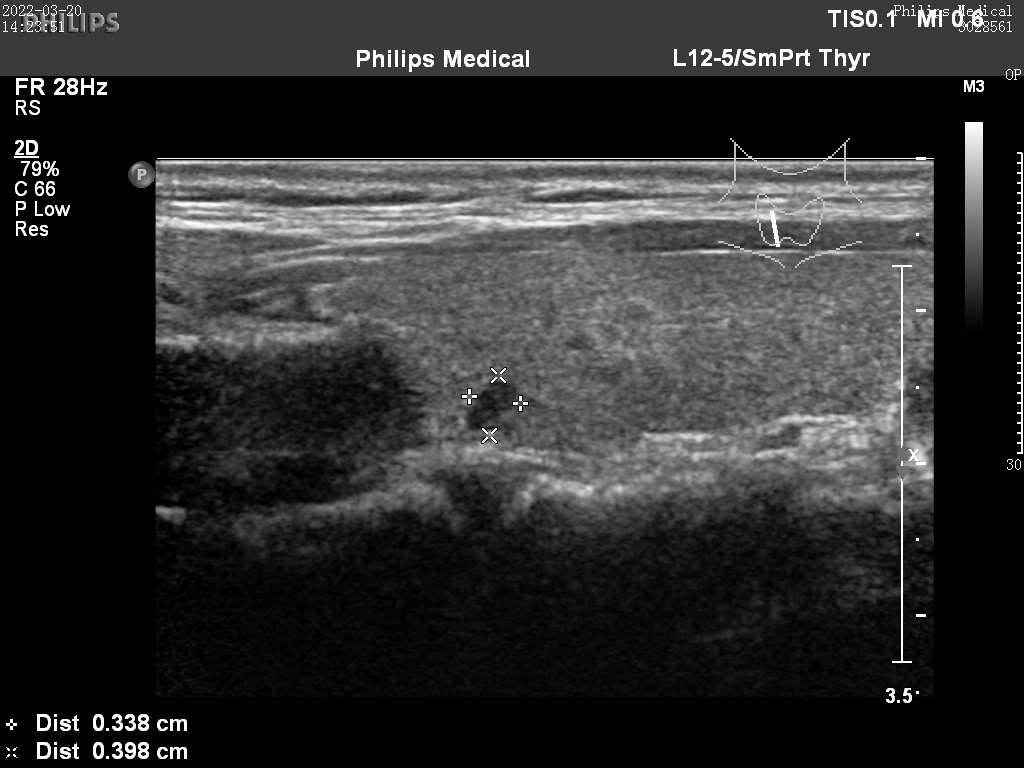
Thyroid ultrasound examination, with neck views.
Image 1: B-mode, longitudinal, with calipers.
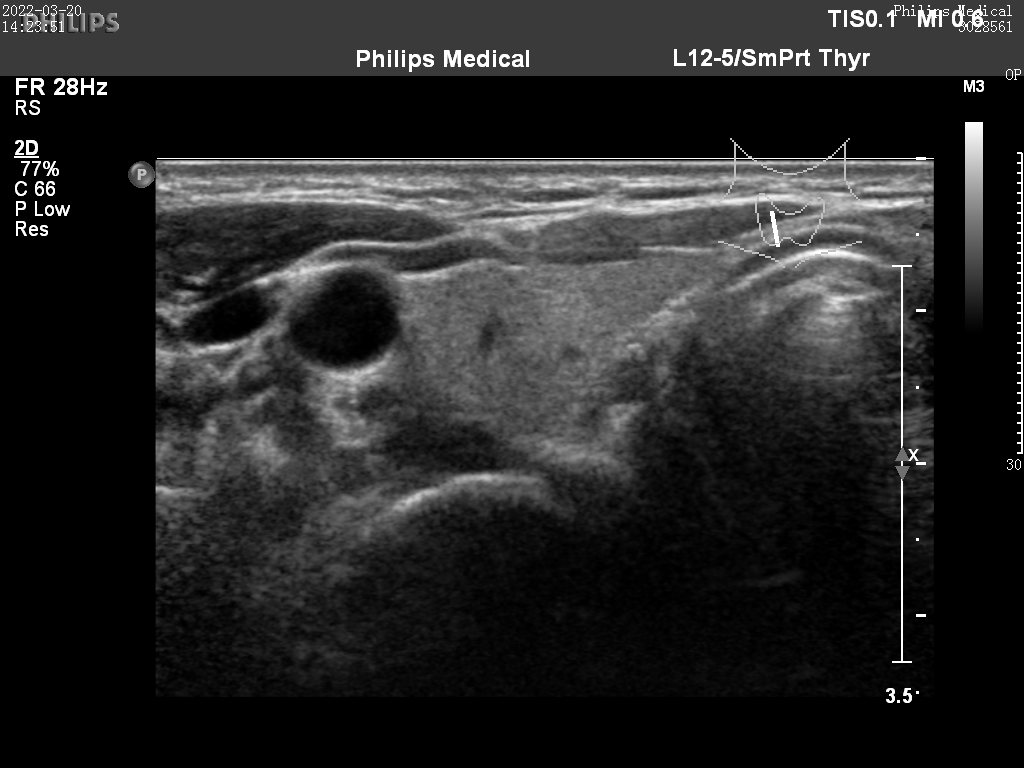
Image 2: B-mode.
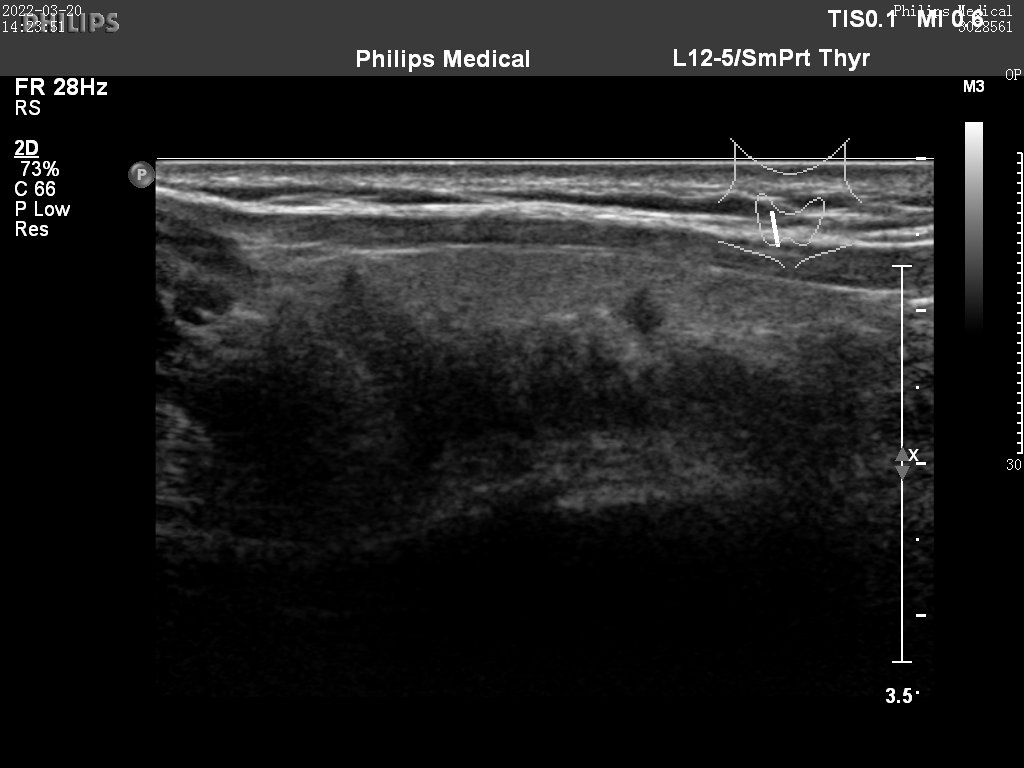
Image 3: B-mode, longitudinal.
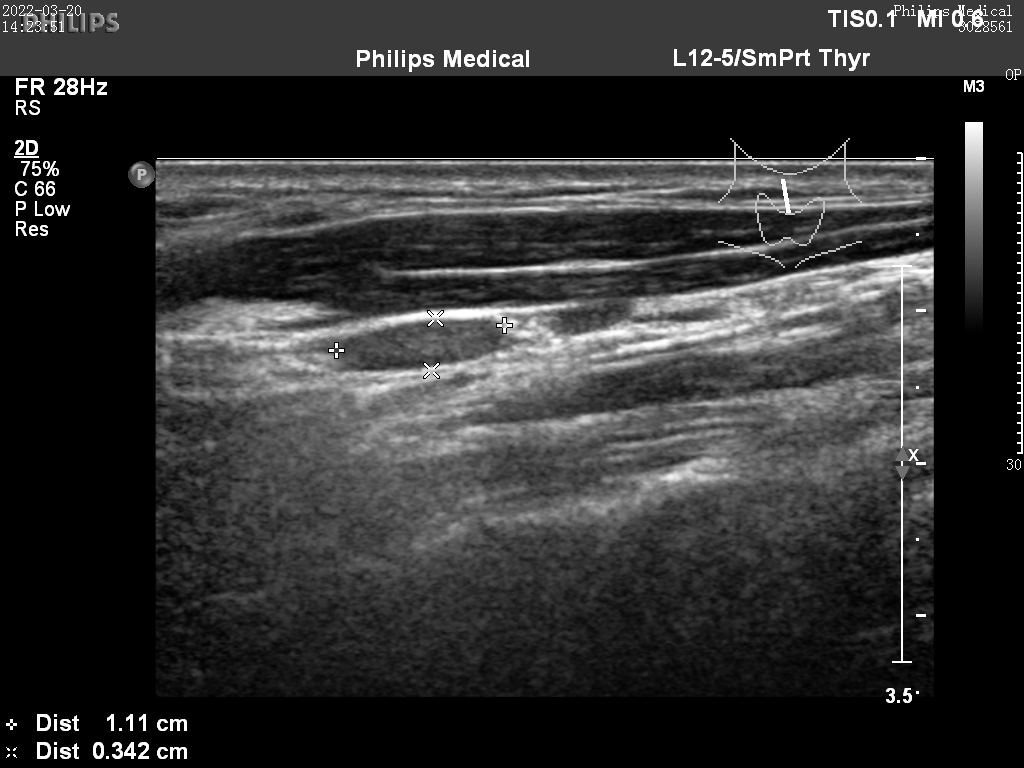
Image 4: B-mode, with calipers.
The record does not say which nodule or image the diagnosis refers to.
Postoperative pathology: malignant.